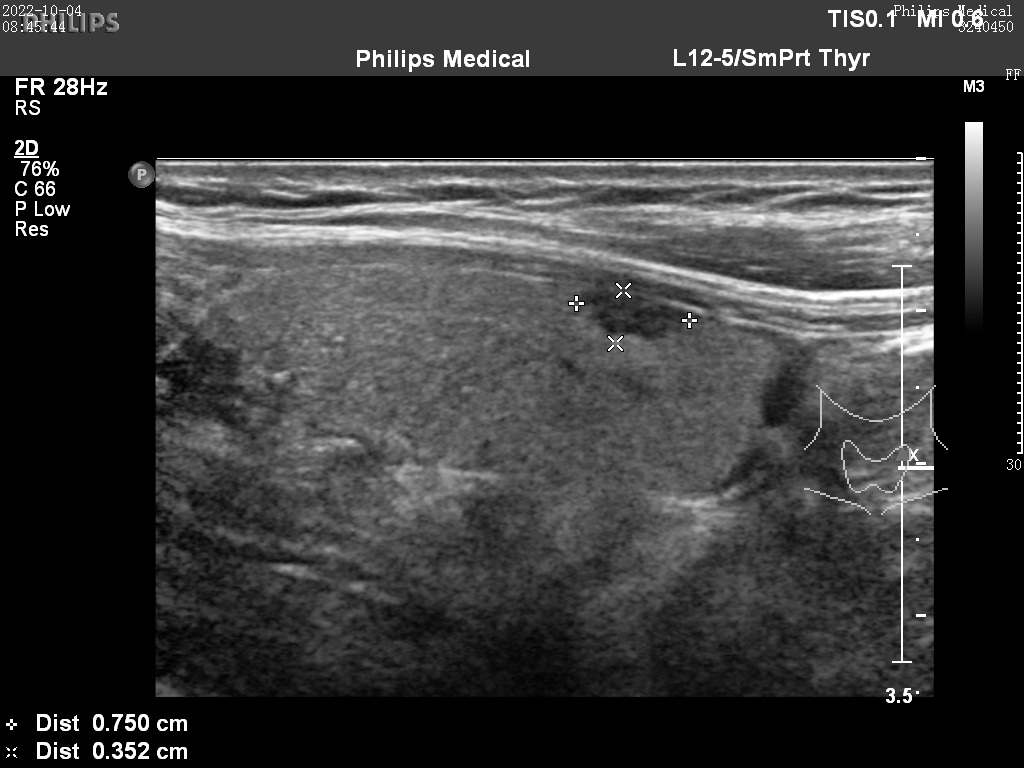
Thyroid and neck sonography.
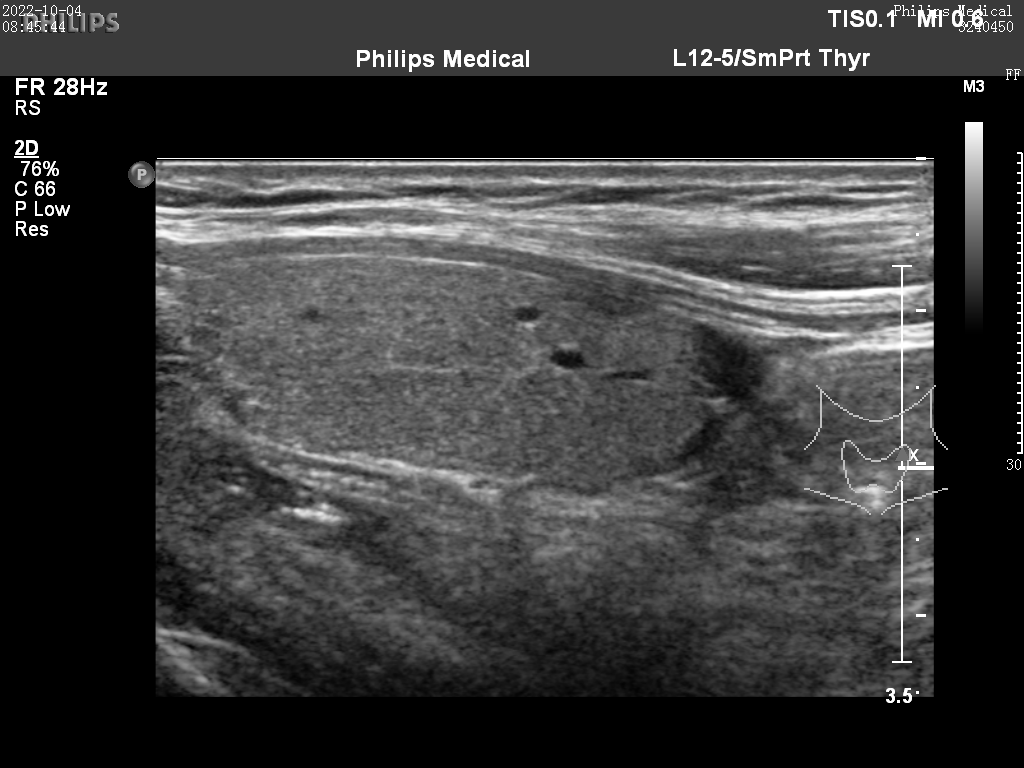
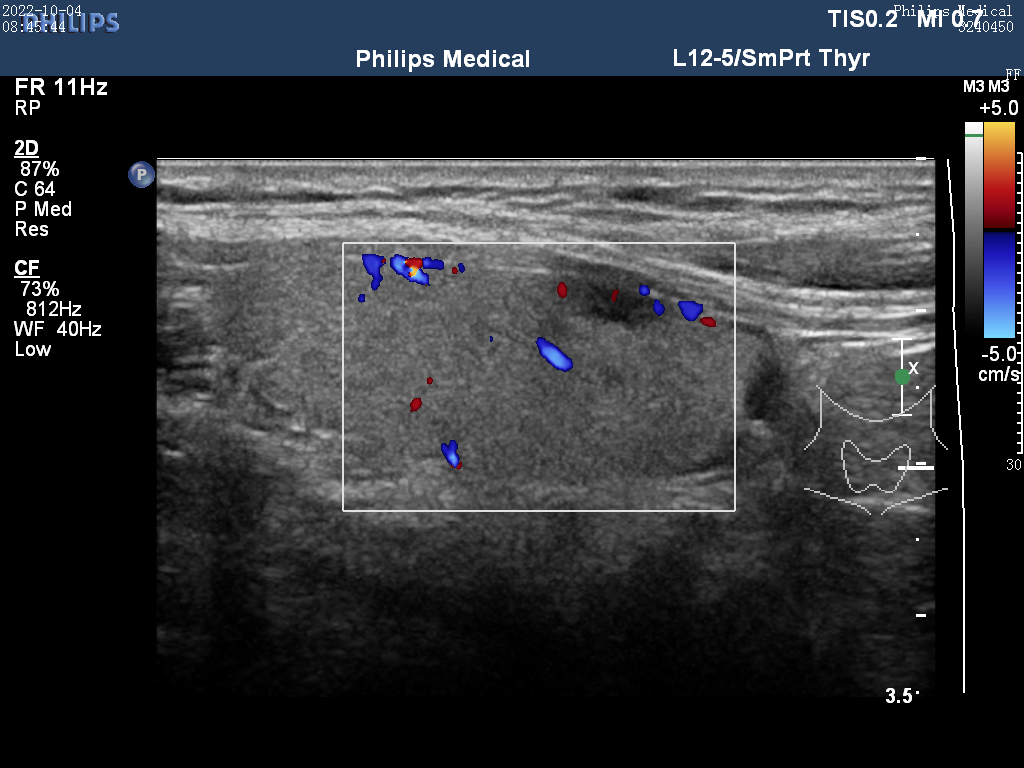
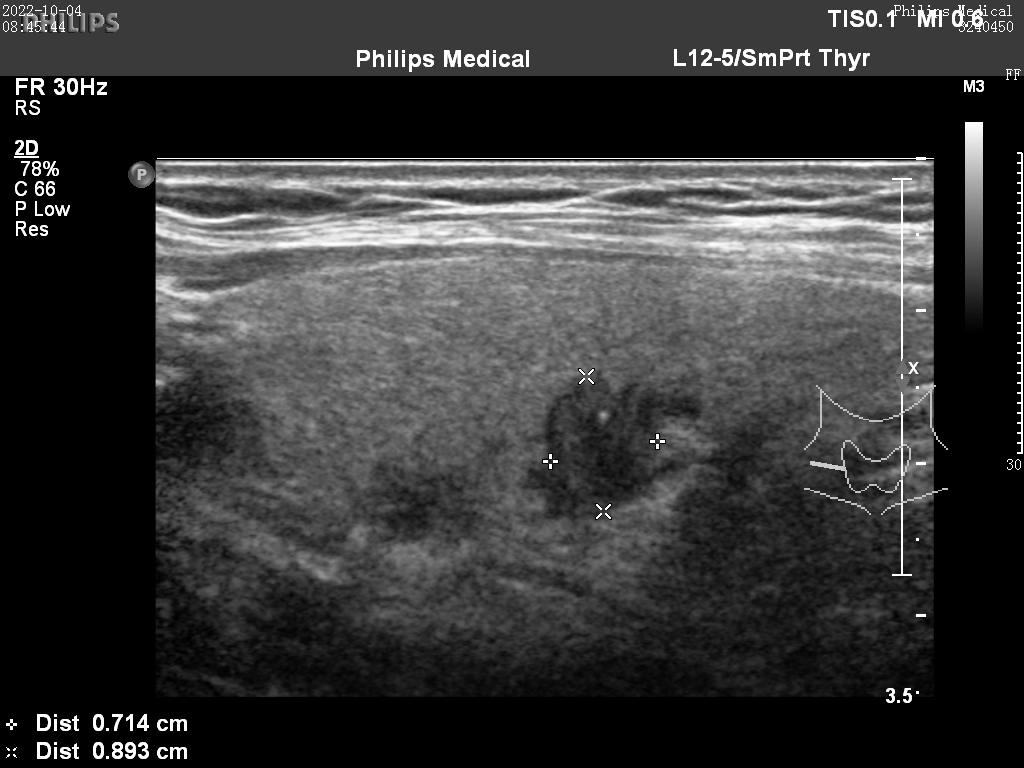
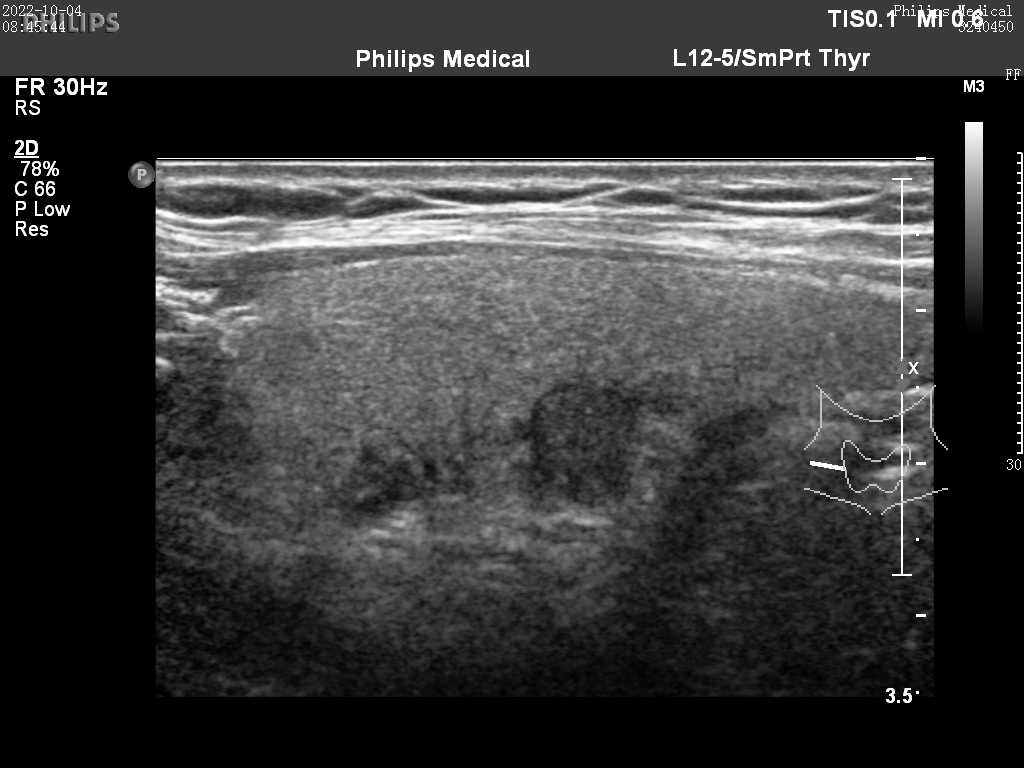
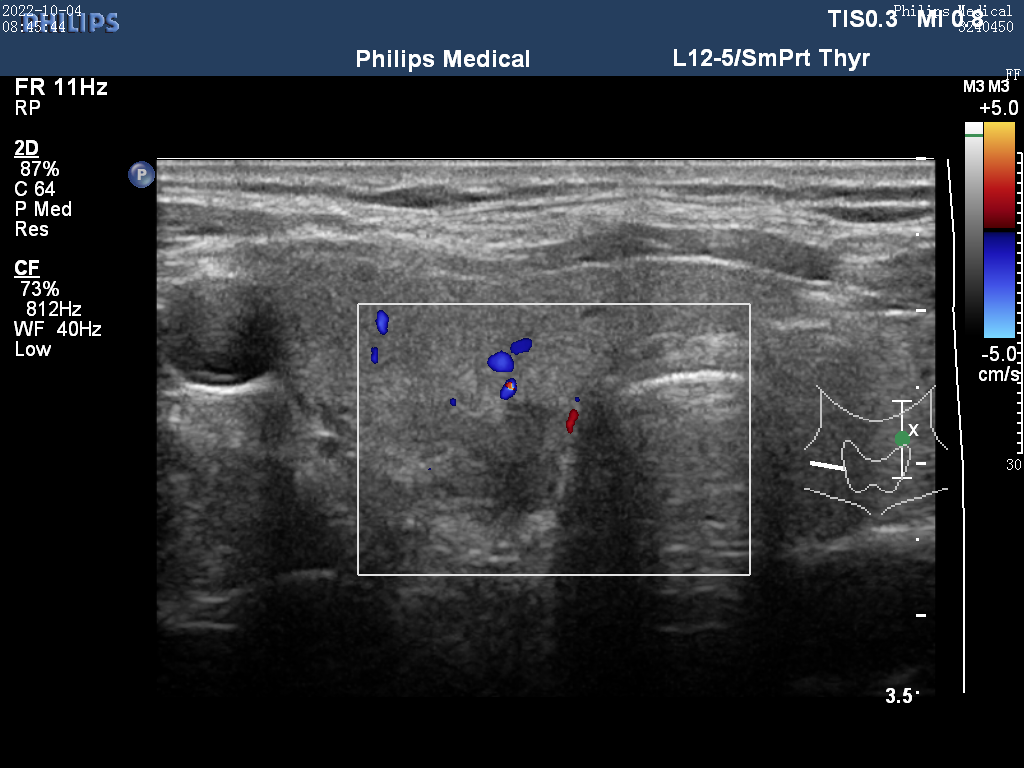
Grey-scale: images 1, 2, 4 and 5. Colour Doppler: images 3 and 6. Calipers on images 1 and 4.
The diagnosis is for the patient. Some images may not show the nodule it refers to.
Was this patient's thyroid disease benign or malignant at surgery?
Malignant.